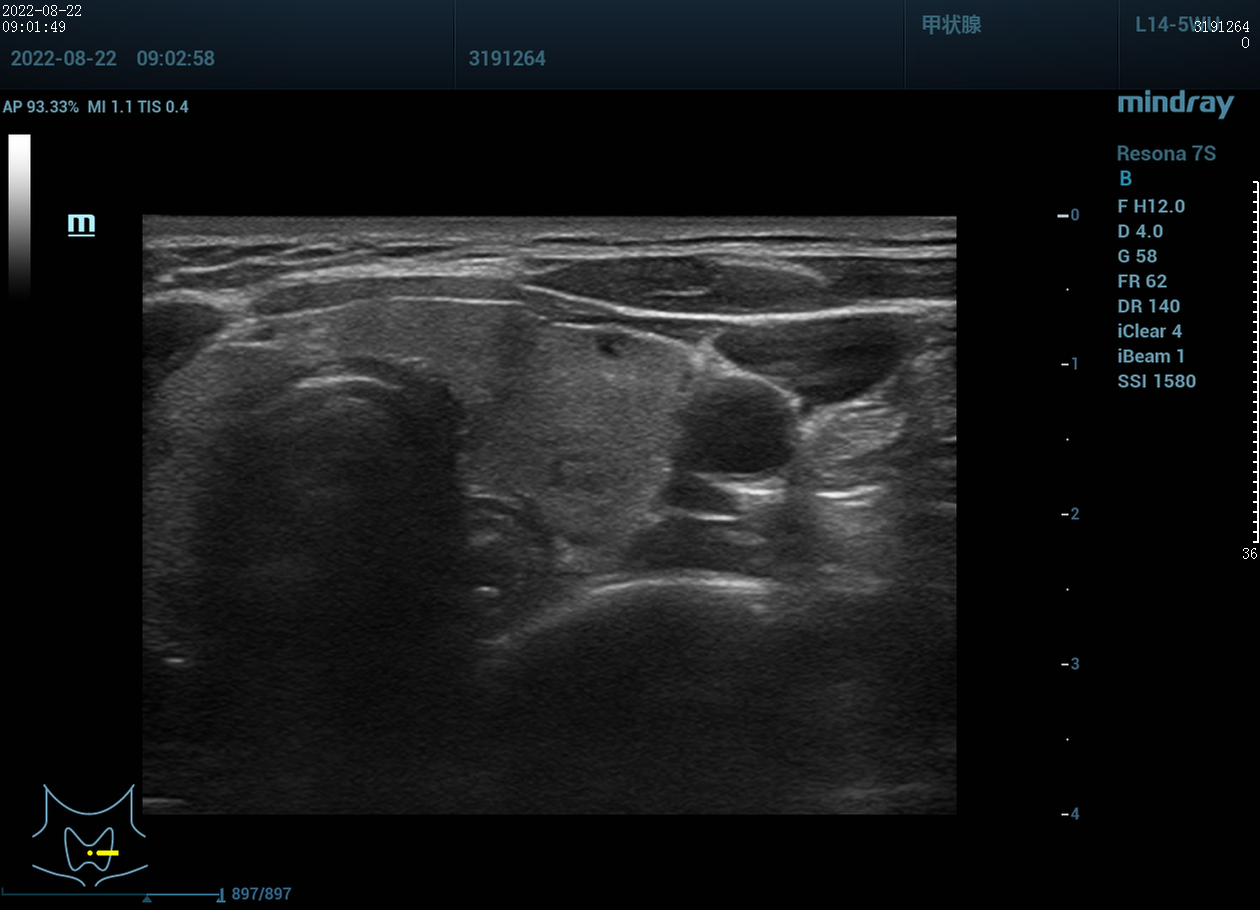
Thyroid ultrasound examination, with neck views.
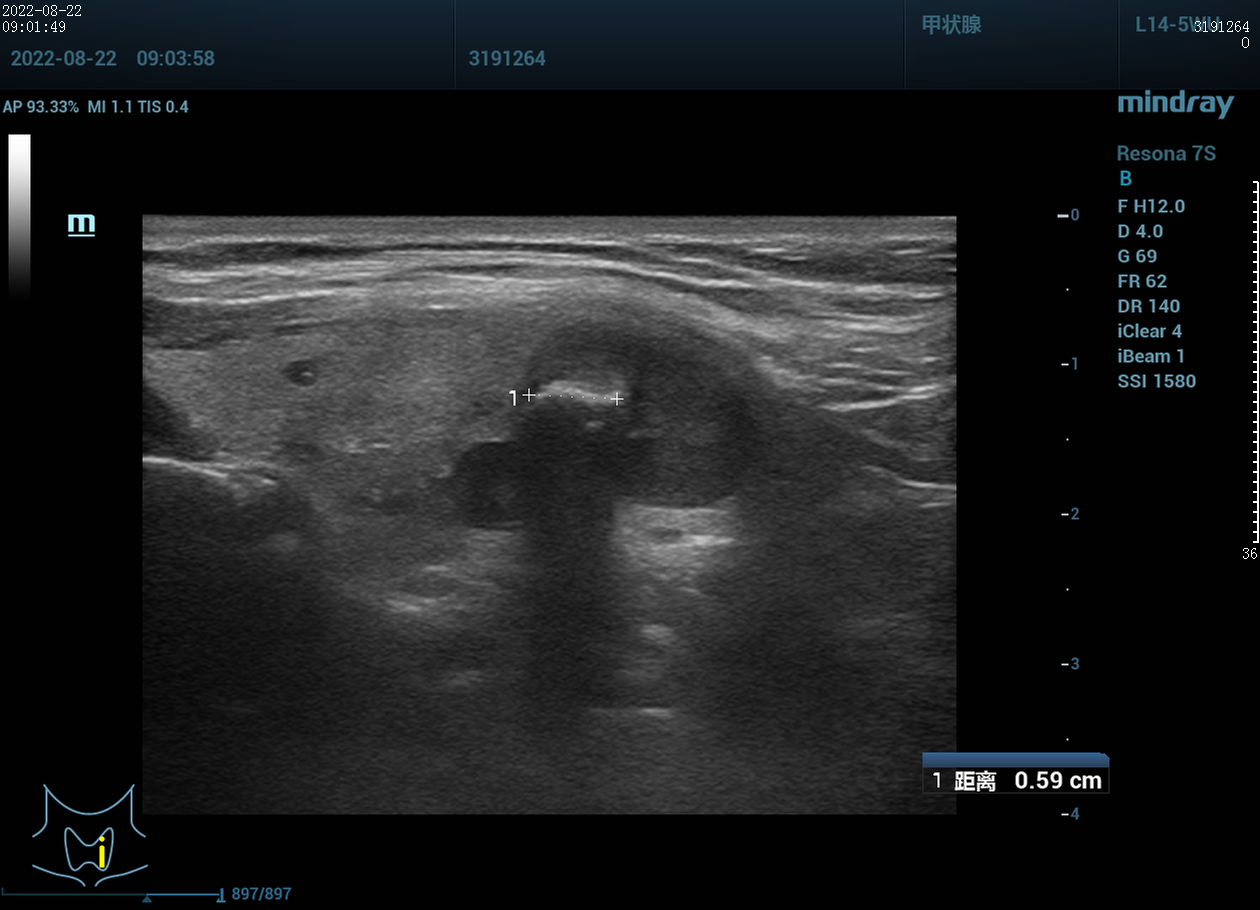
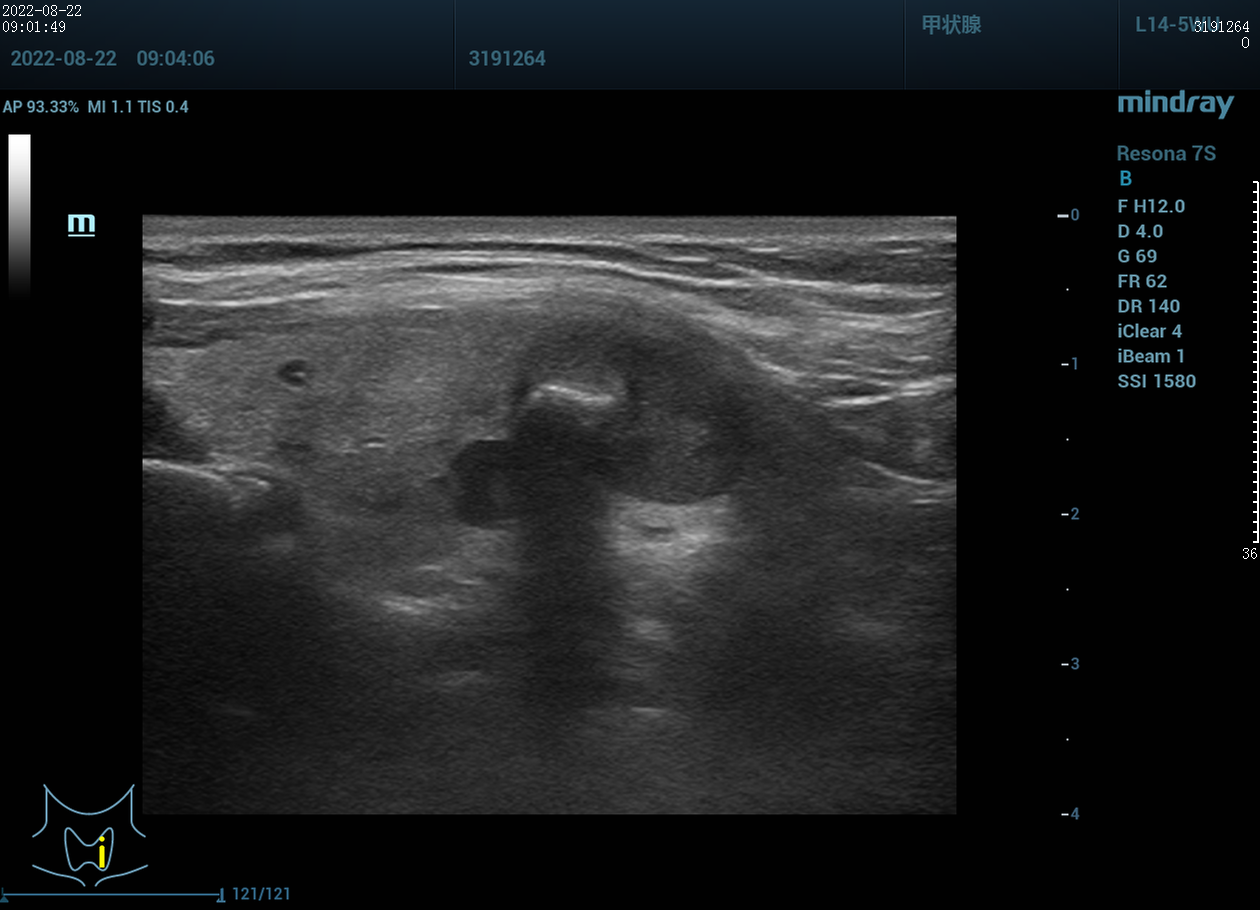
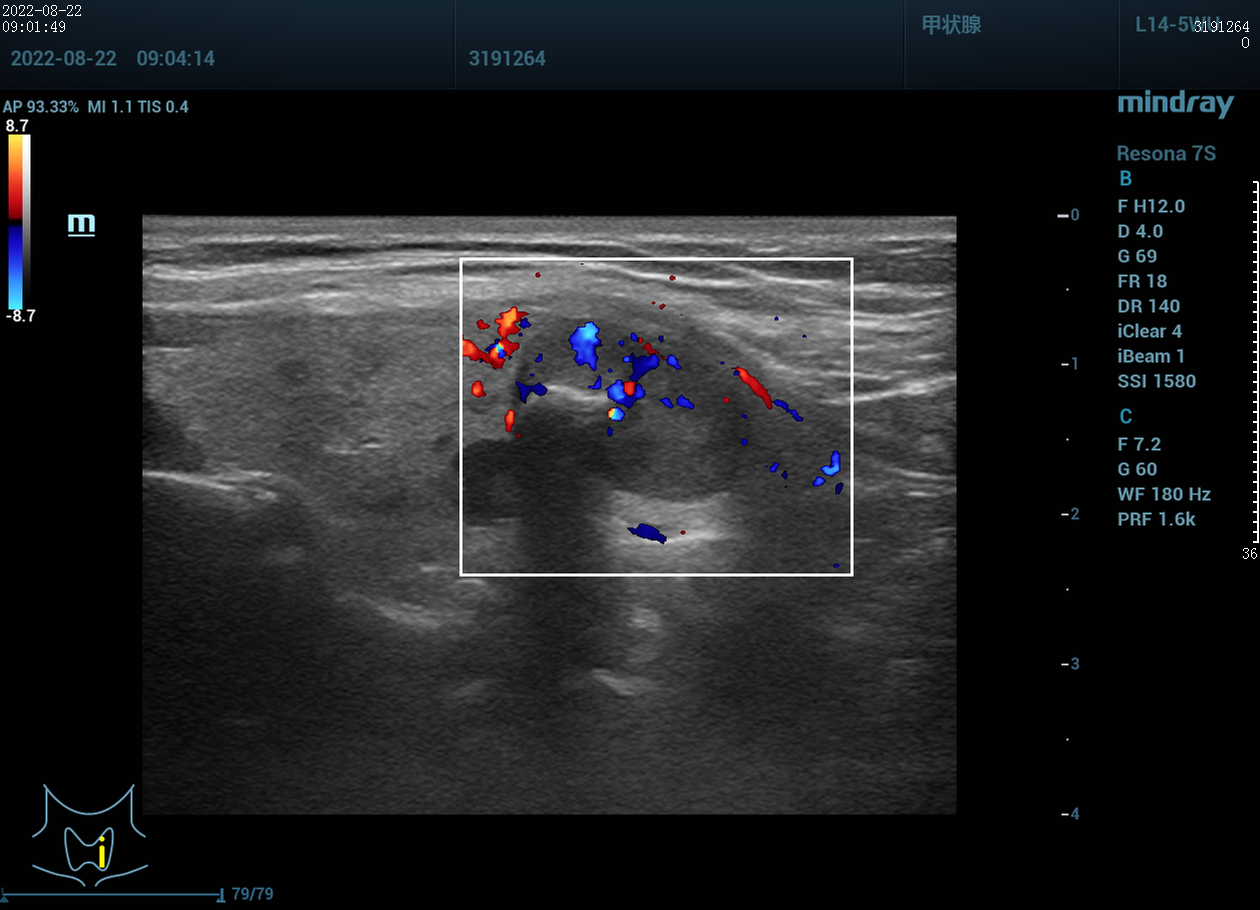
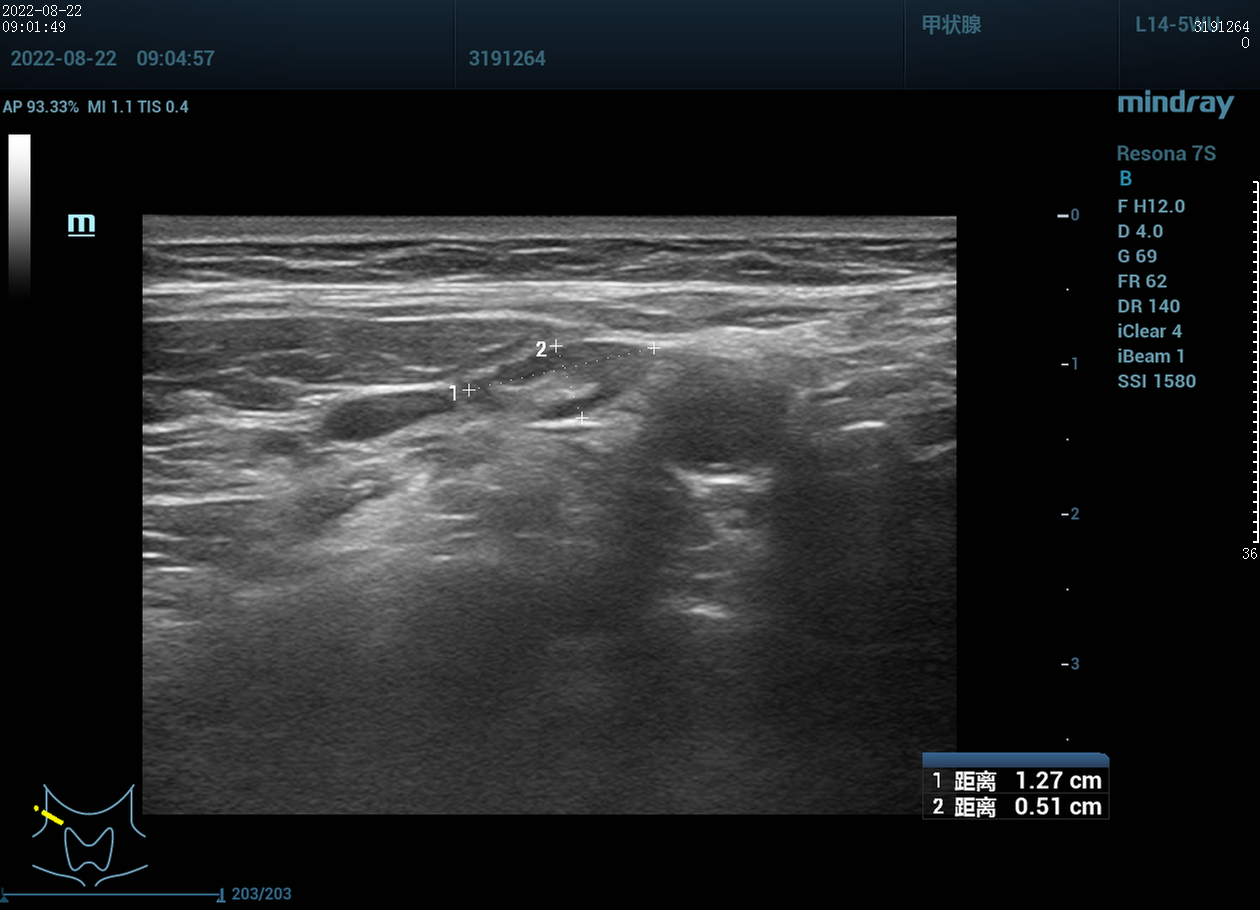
B-mode: images 1, 2, 3 and 5. Colour flow Doppler: image 4. Transverse: image 1. Longitudinal: images 2, 3 and 4. Calipers are placed on images 2 and 5.
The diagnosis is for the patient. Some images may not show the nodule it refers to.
Postoperative pathology: malignant.